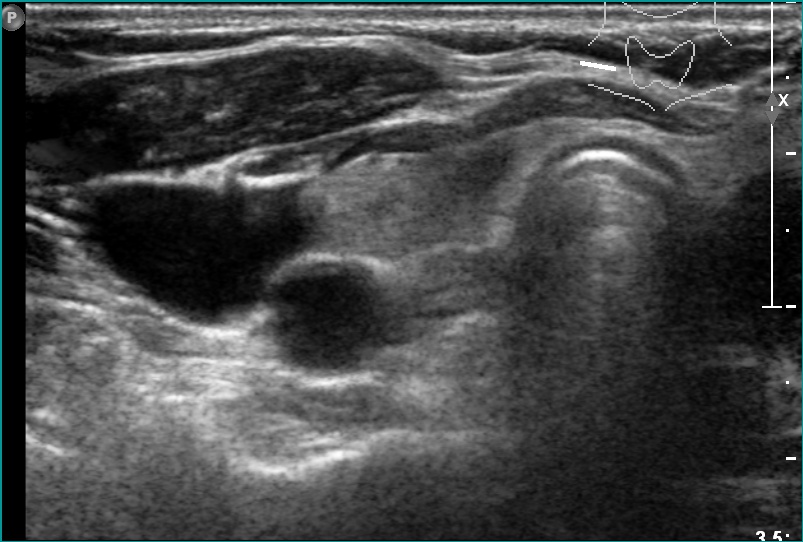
Thyroid and neck sonography.
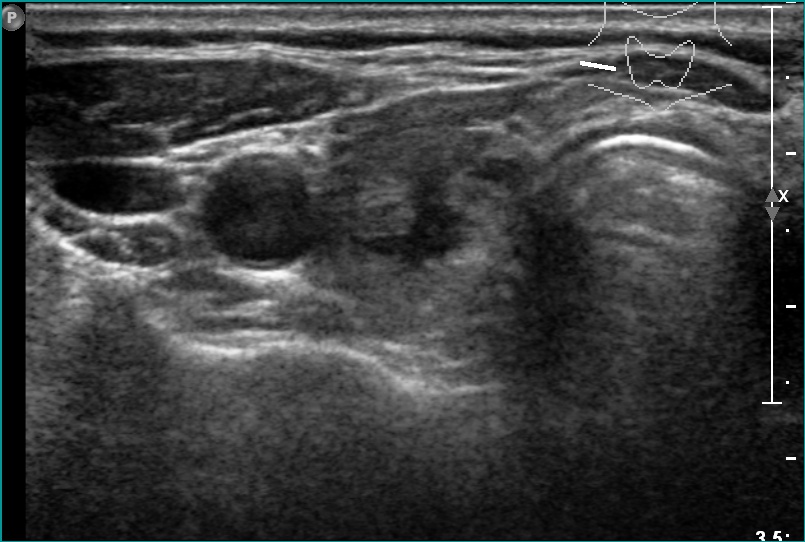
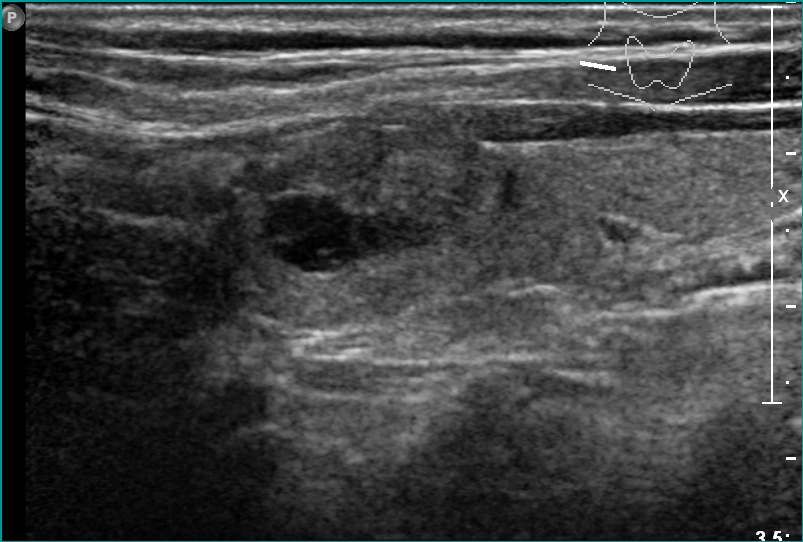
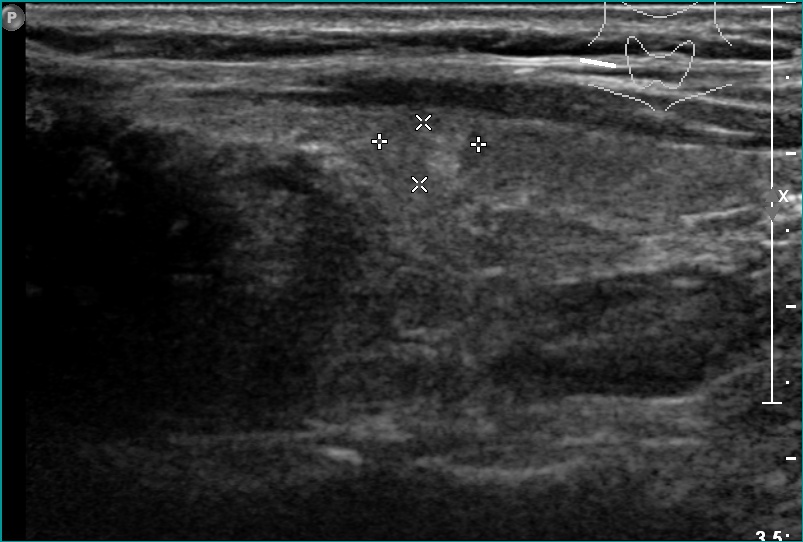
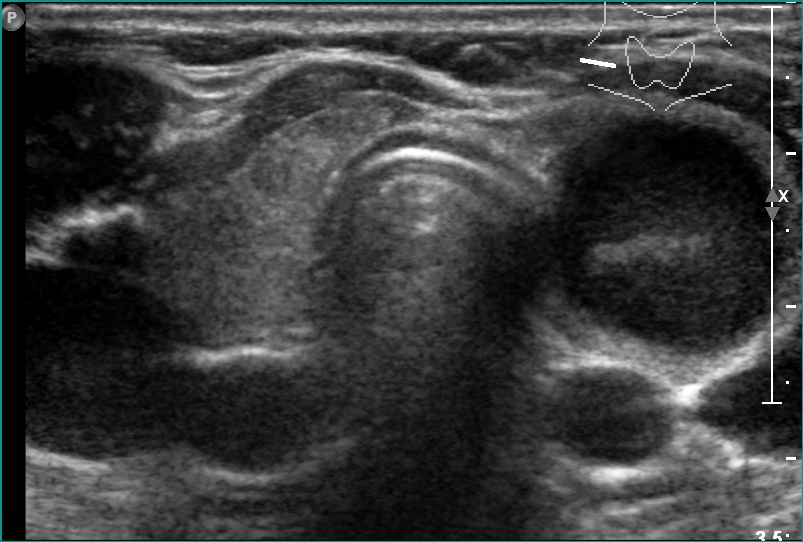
B-mode: all images. Transverse: images 1, 2 and 5. Calipers on image 4.
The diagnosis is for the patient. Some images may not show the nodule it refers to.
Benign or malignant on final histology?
Benign.